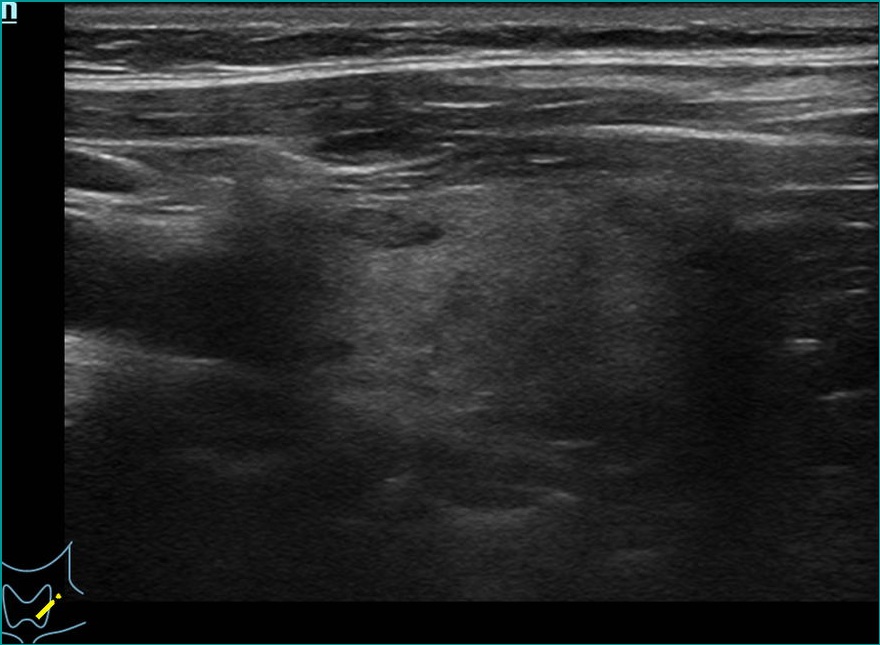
Ultrasound of the thyroid and neck.
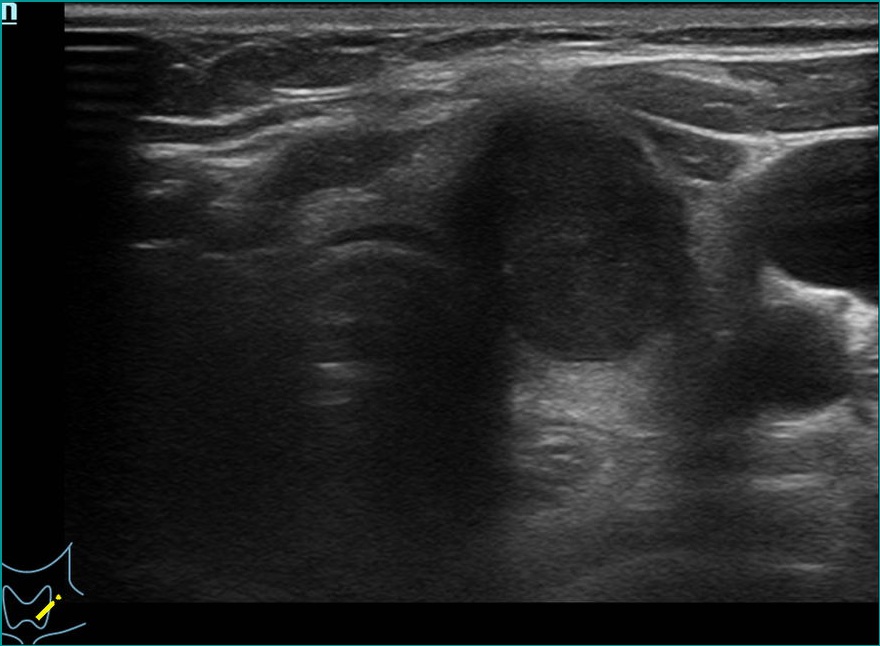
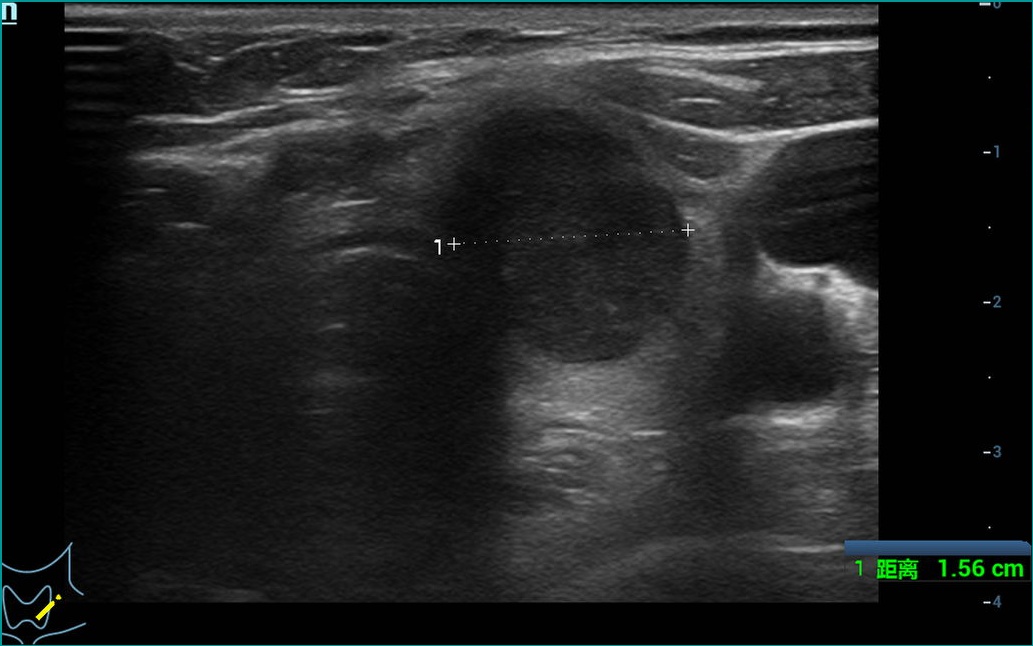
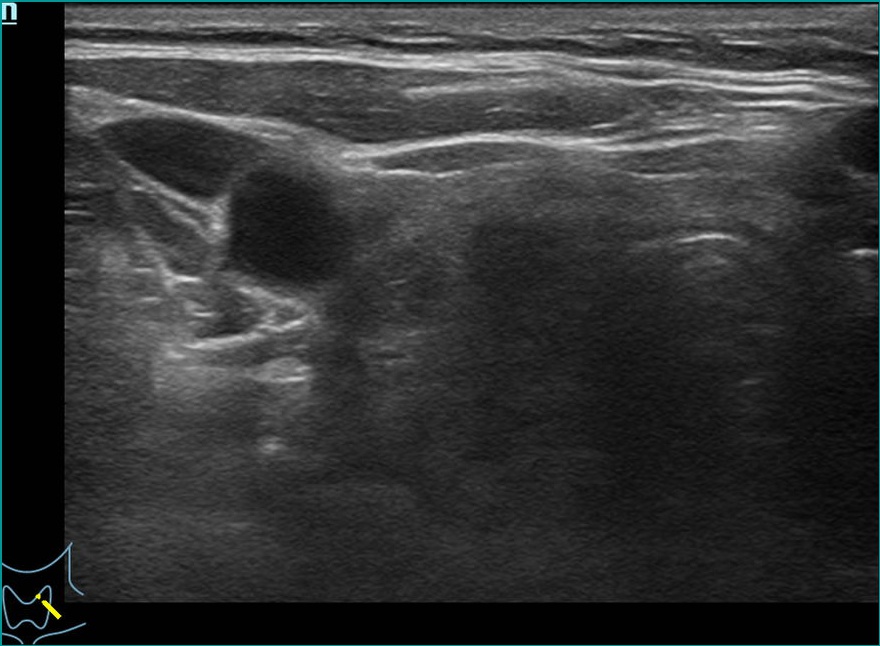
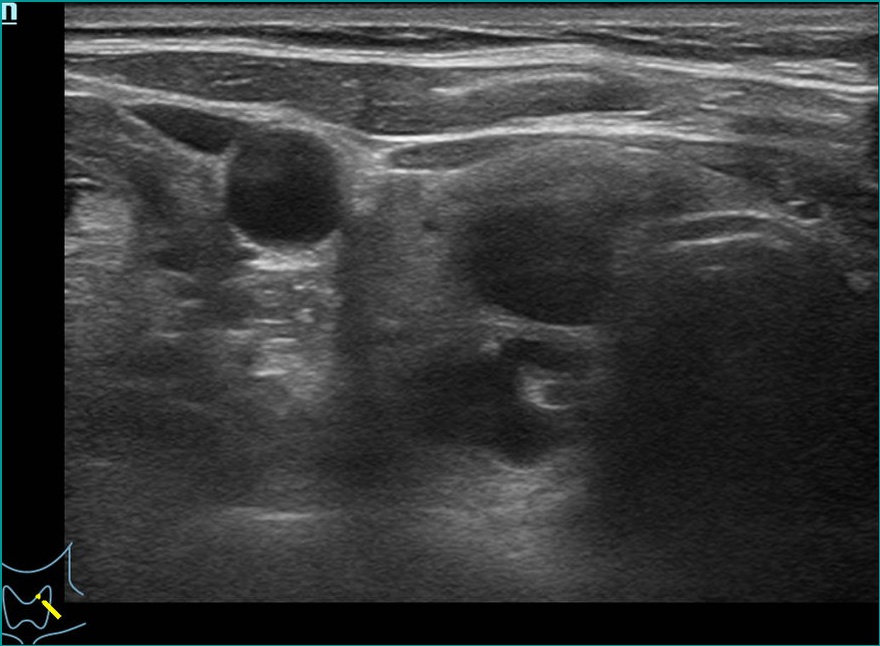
B-mode: all images. Calipers on image 3.
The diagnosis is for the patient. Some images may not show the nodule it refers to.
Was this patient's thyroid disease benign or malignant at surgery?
The thyroid tissue removed at surgery was malignant on histology.